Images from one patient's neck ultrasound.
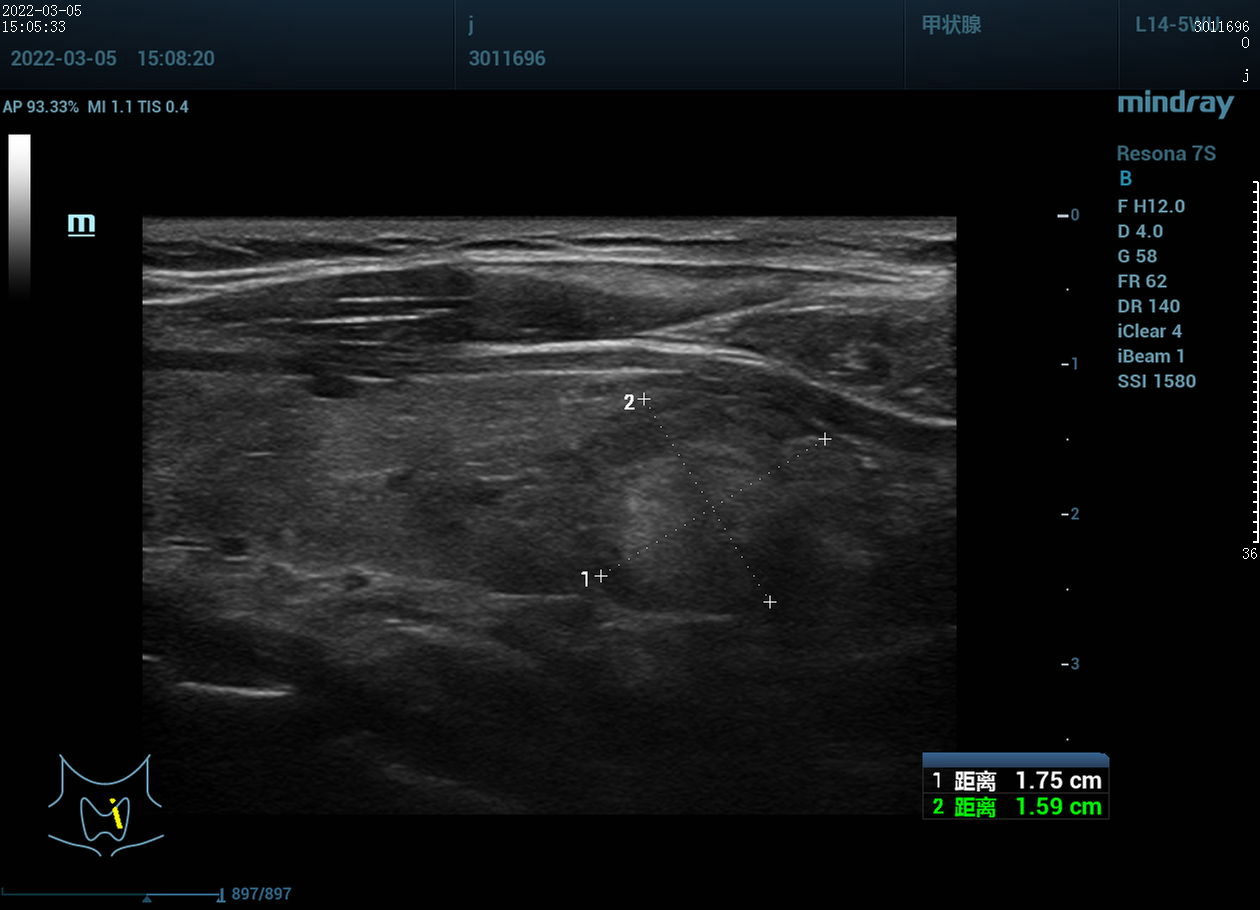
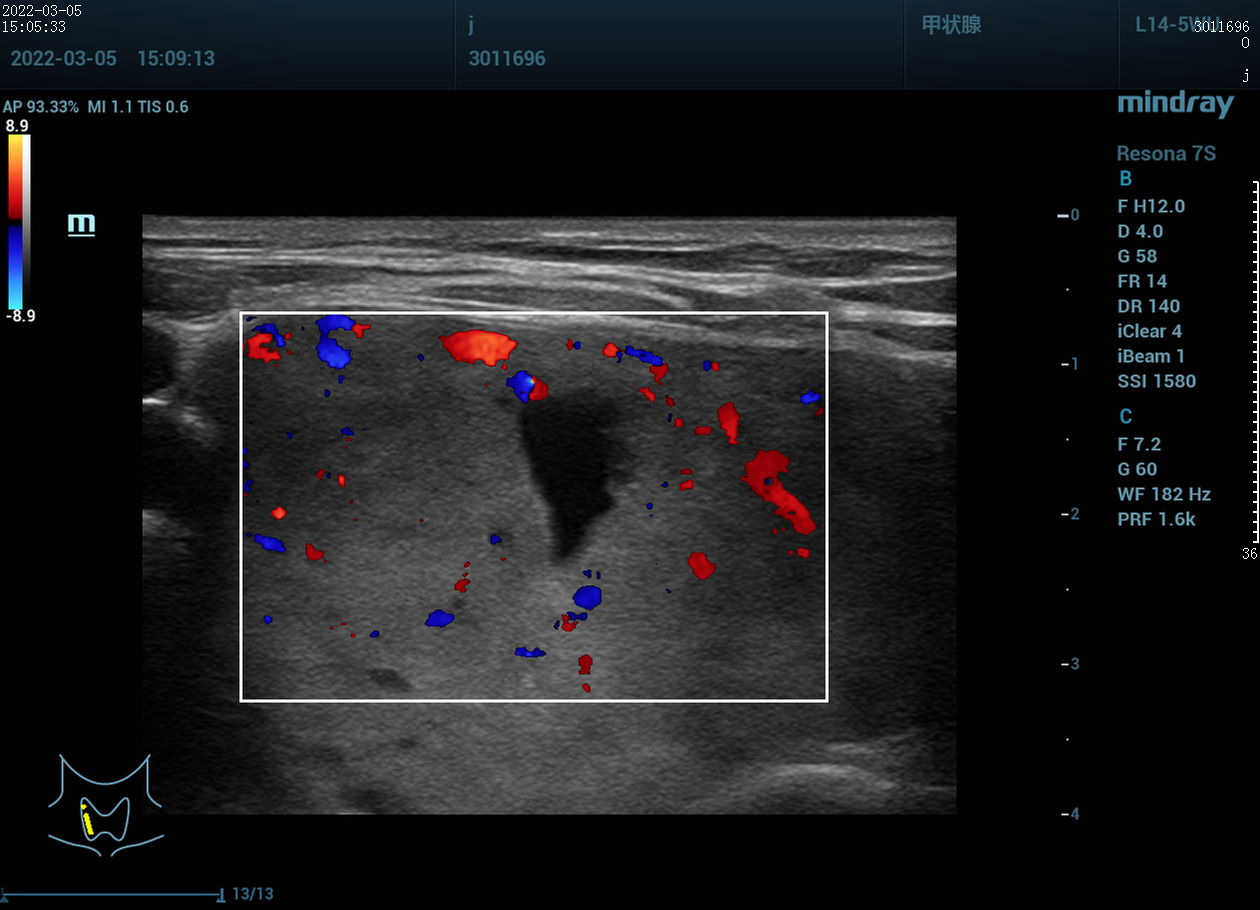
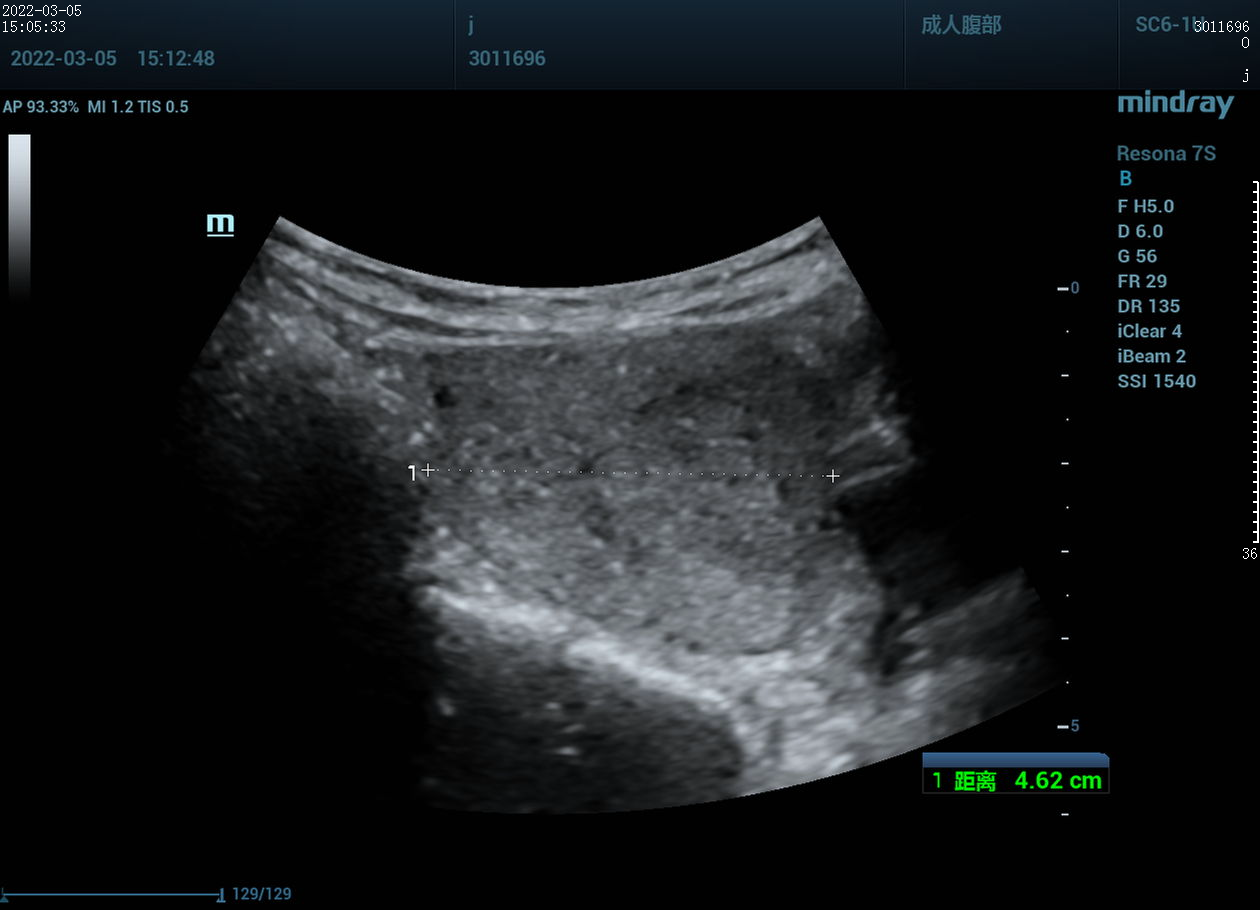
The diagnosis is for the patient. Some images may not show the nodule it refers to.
{"images": [{"image": 1, "mode": "B-mode", "plane": "longitudinal", "calipers": true}, {"image": 2, "mode": "colour Doppler", "plane": "longitudinal", "calipers": false}, {"image": 3, "mode": "B-mode", "plane": null, "calipers": true}], "surgical_pathology": "benign"}